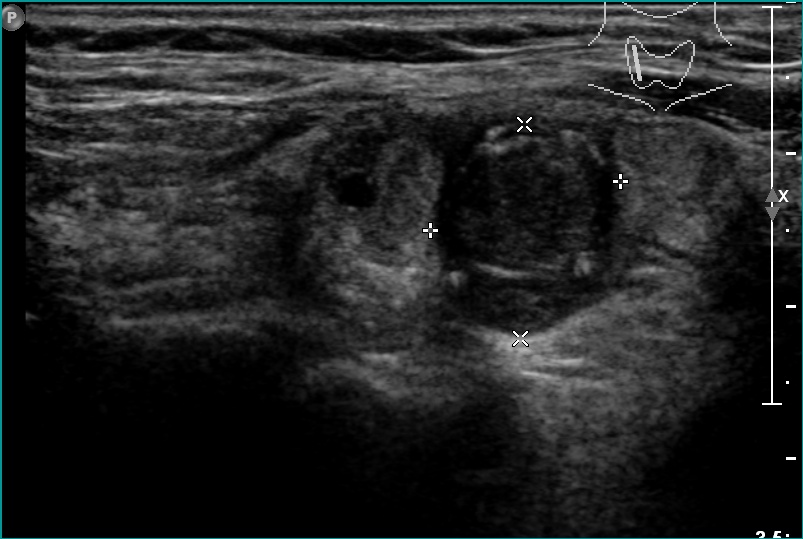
Thyroid and neck sonography.
Image 1: Grey-scale, with calipers.
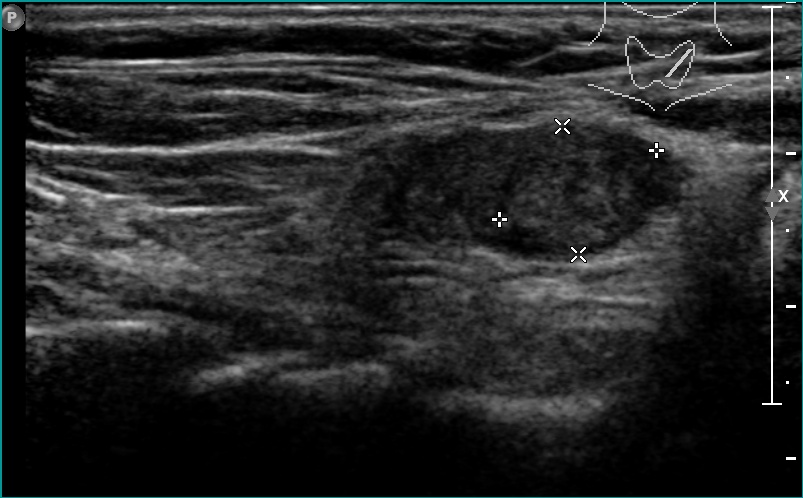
Image 2: Grey-scale, with calipers.
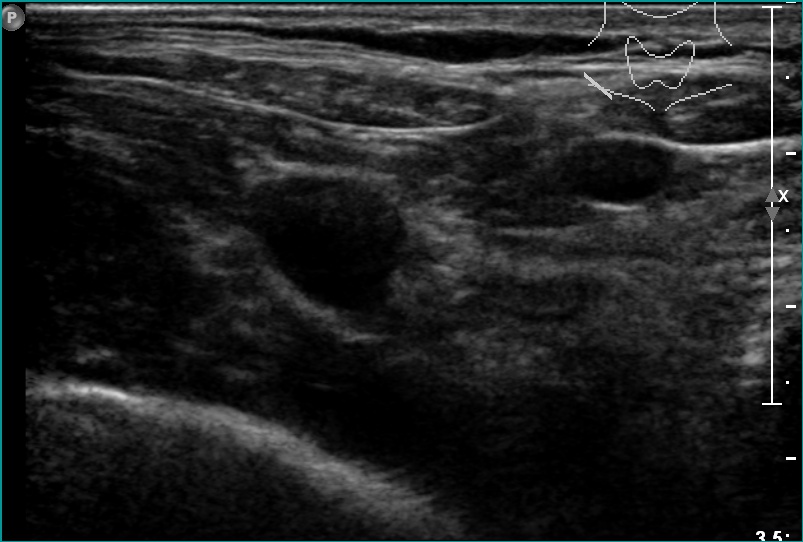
Image 3: Grey-scale.
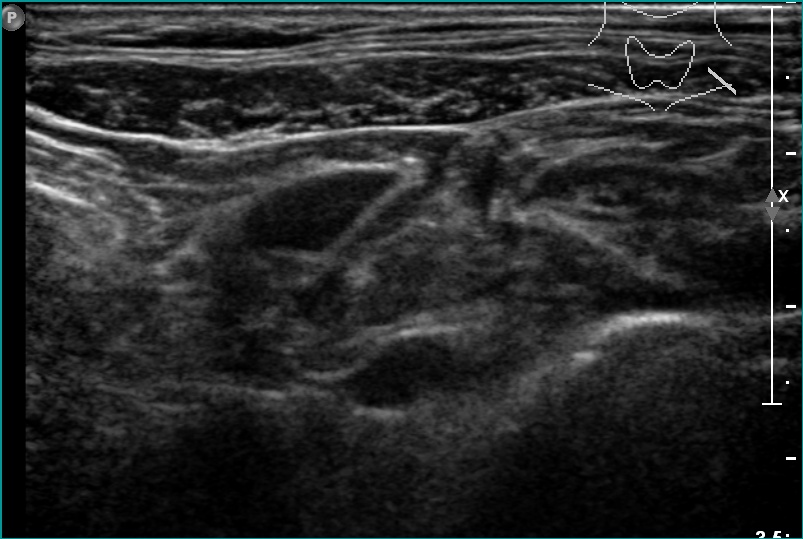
Image 4: Grey-scale.
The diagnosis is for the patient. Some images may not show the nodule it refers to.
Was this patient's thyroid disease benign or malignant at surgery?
Benign.